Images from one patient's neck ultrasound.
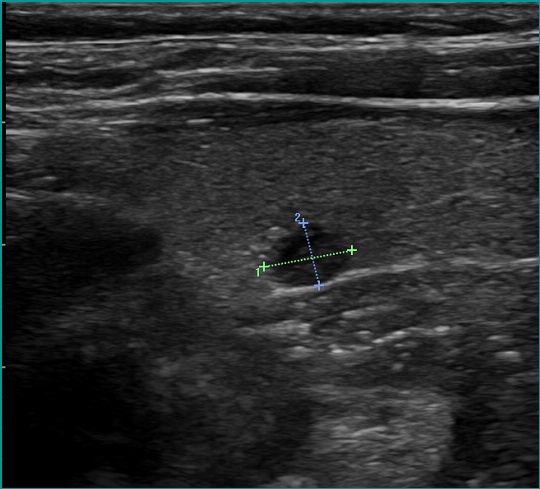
Image 1: B-mode, with calipers.
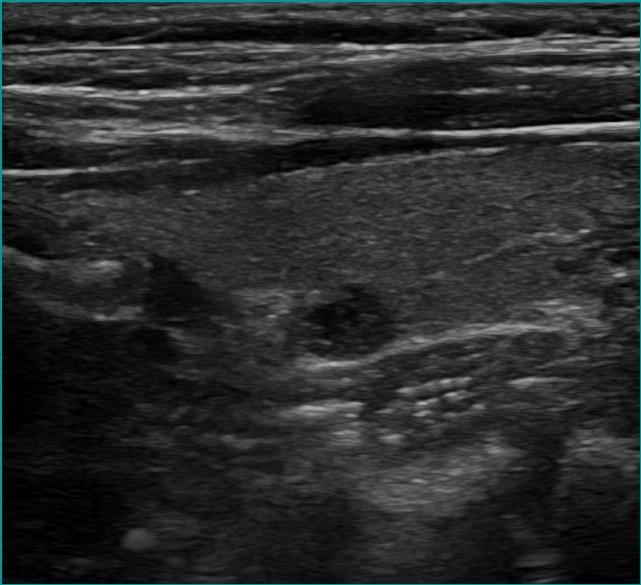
Image 2: B-mode, longitudinal.
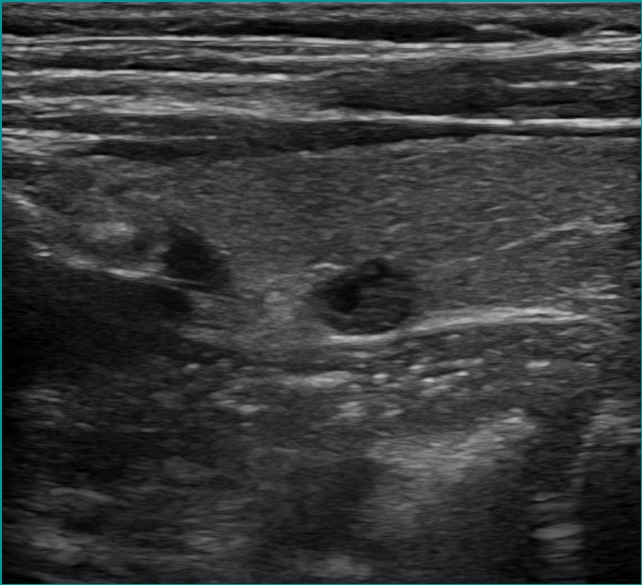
Image 3: B-mode, longitudinal.
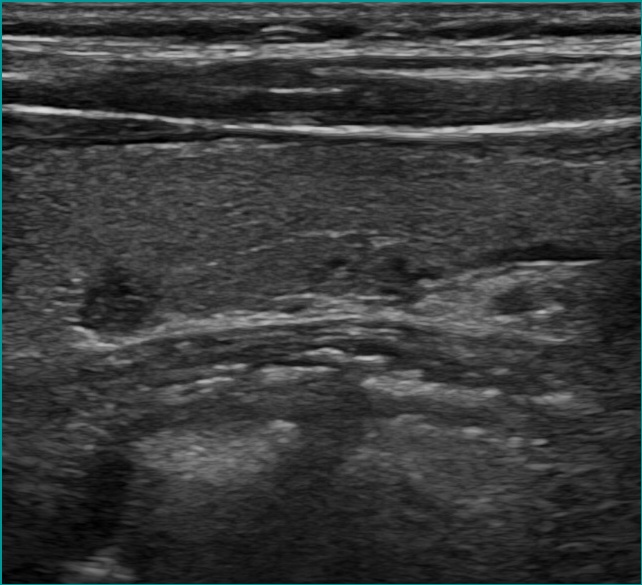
Image 4: B-mode, longitudinal.
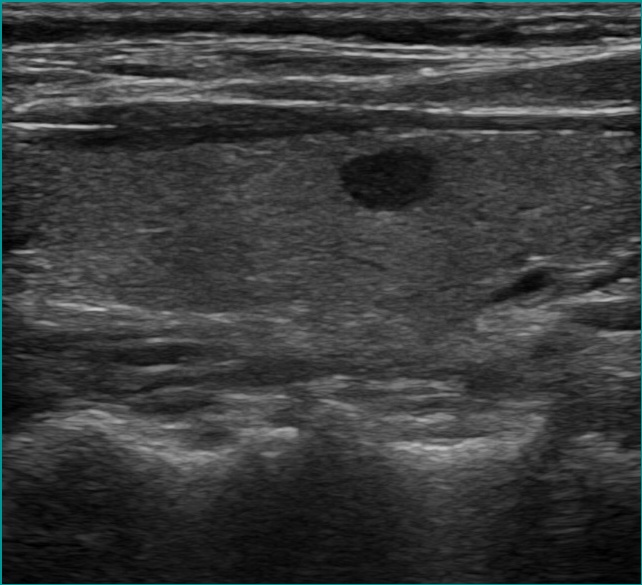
Image 5: B-mode, longitudinal.
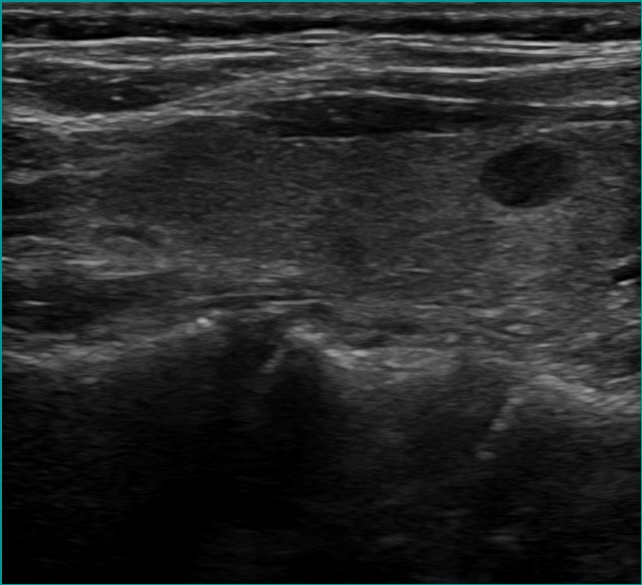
Image 6: B-mode, longitudinal.
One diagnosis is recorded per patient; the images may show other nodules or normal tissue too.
Pathology after thyroid surgery: malignant.